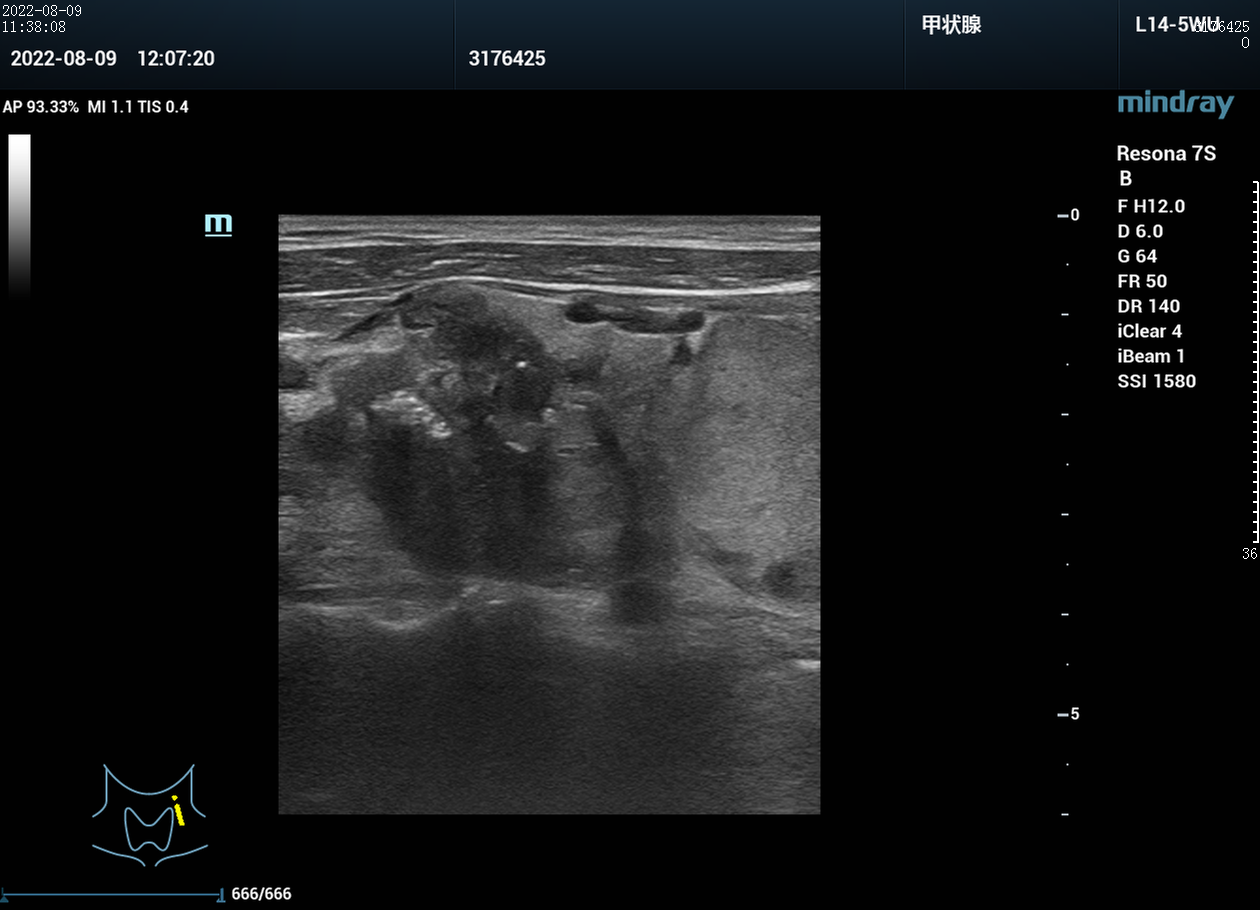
Thyroid and neck sonography.
Image 1: B-mode.
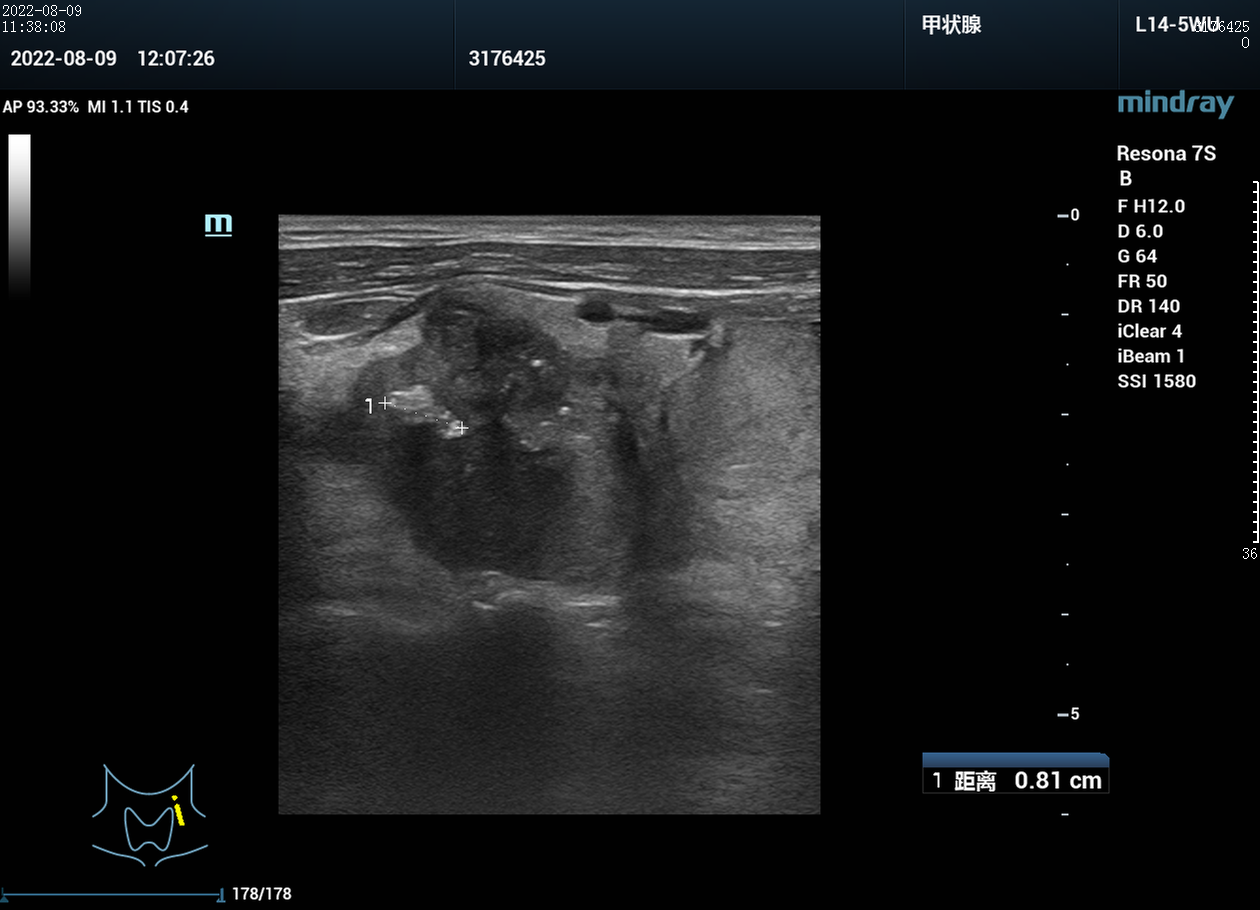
Image 2: B-mode, calipers placed.
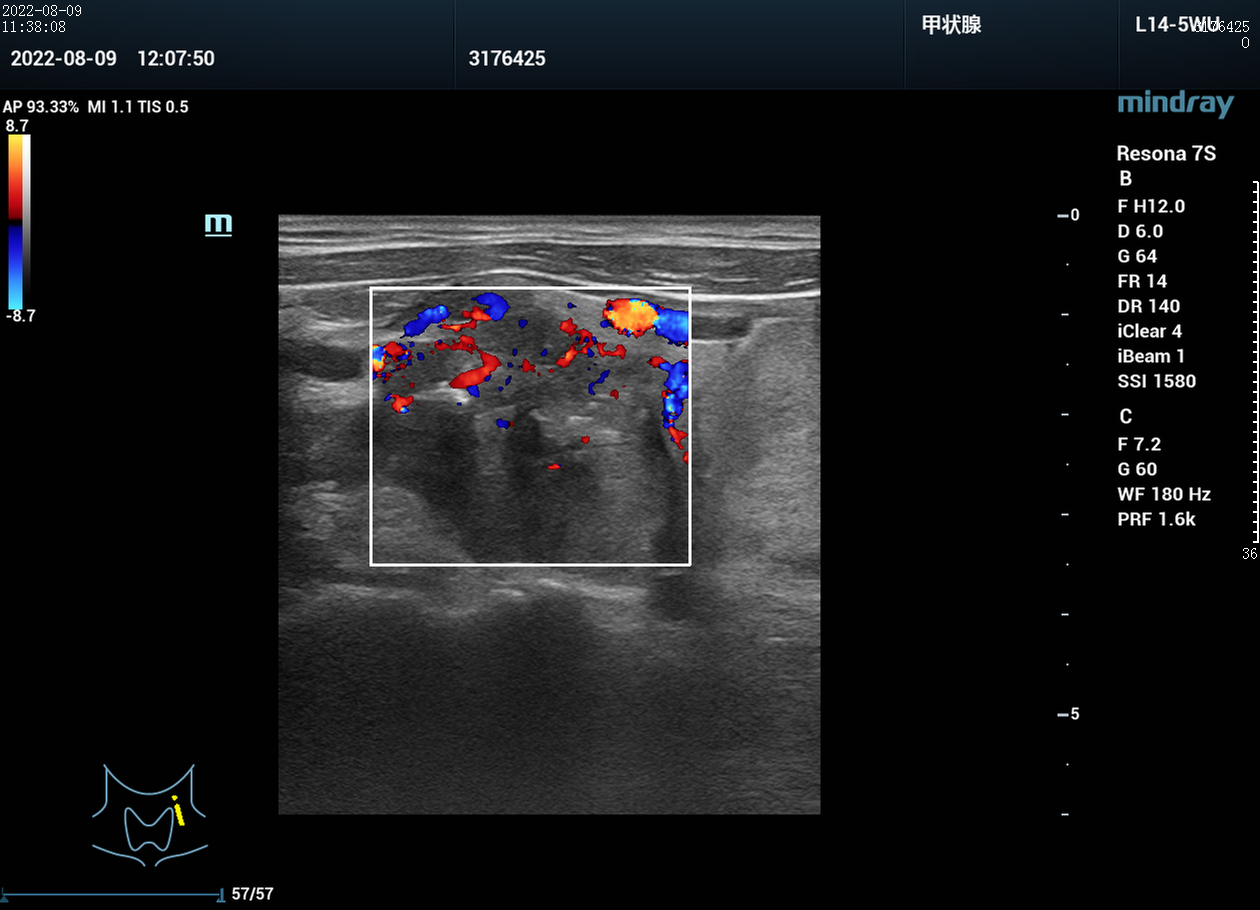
Image 3: Colour flow Doppler.
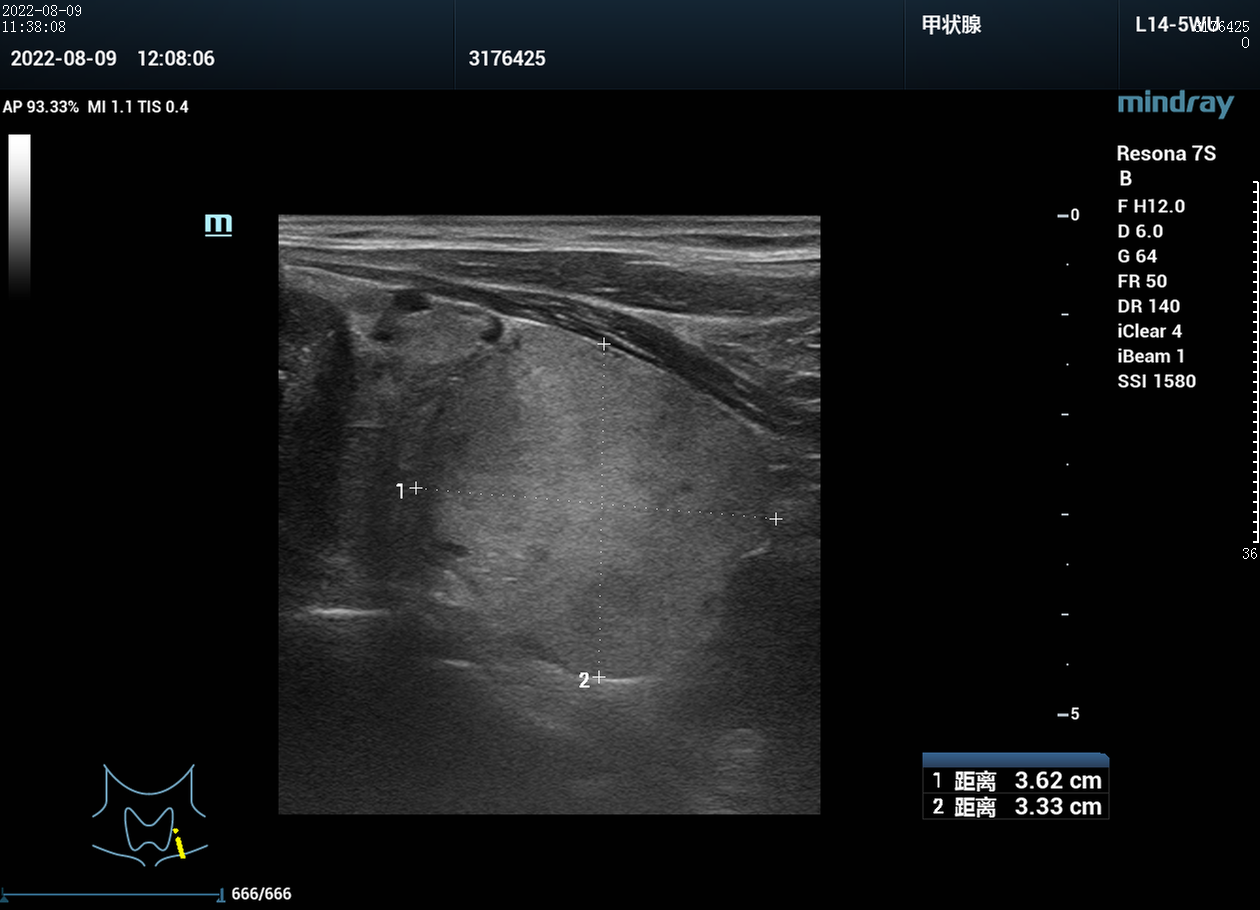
Image 4: B-mode, calipers placed.
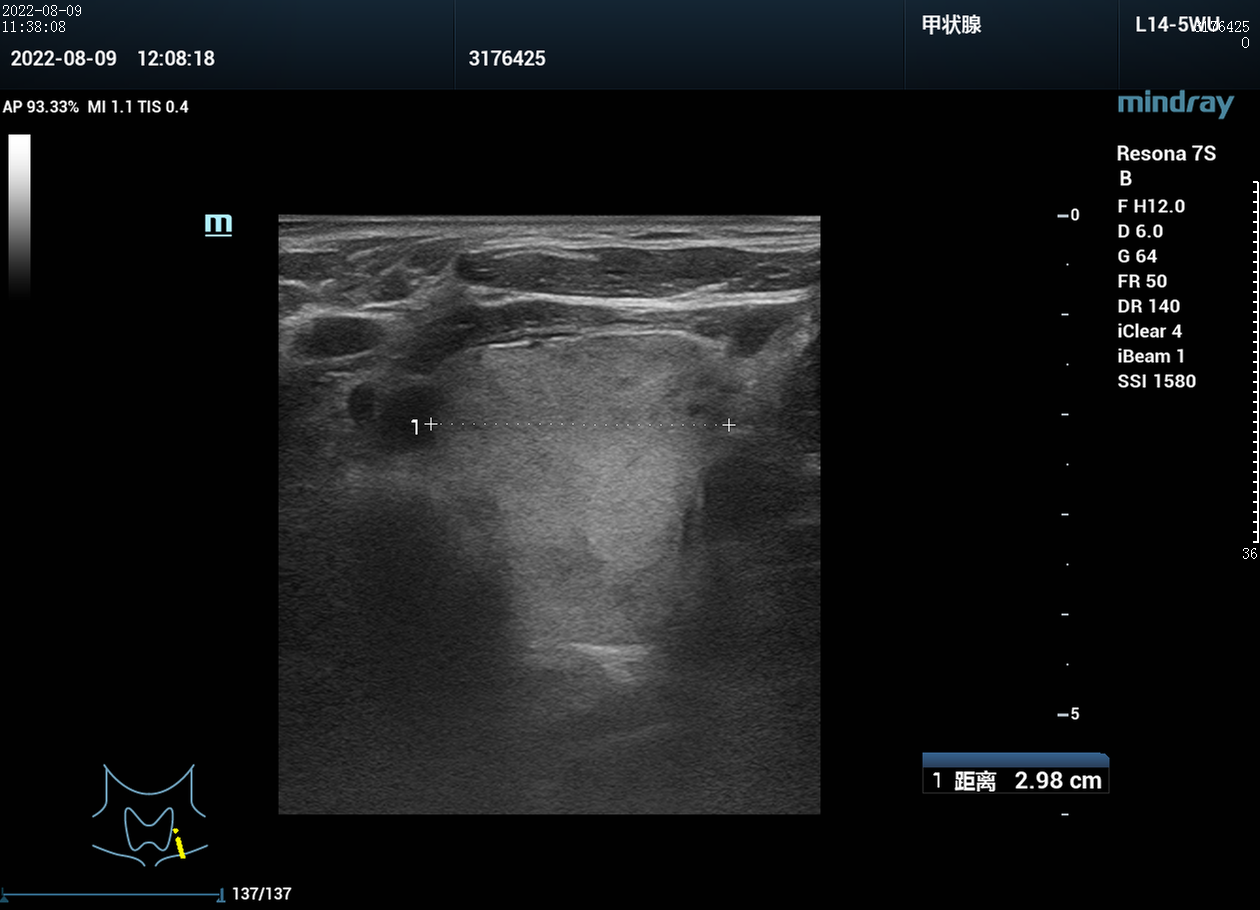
Image 5: B-mode, calipers placed.
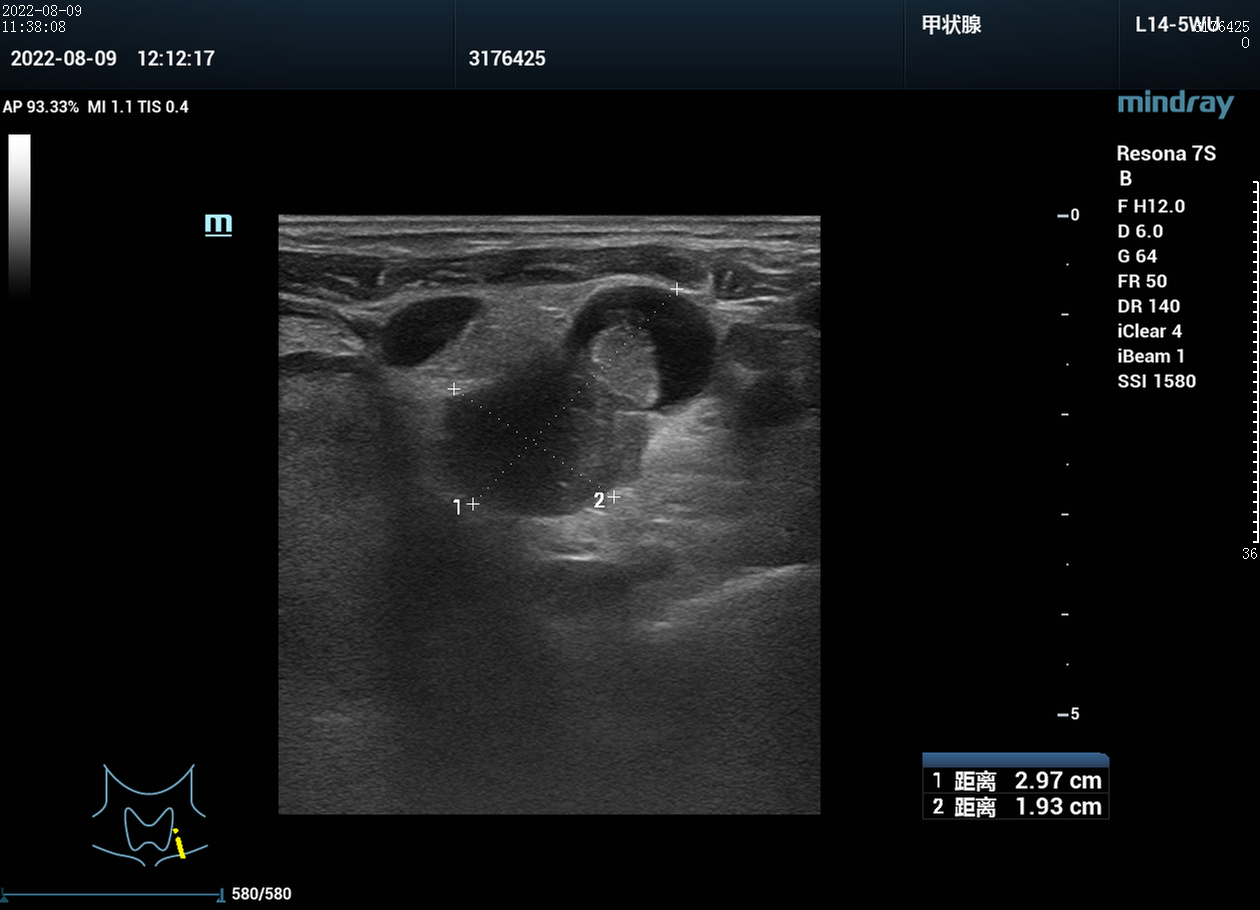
Image 6: B-mode, calipers placed.
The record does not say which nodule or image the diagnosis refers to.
Final histological diagnosis after thyroidectomy: malignant.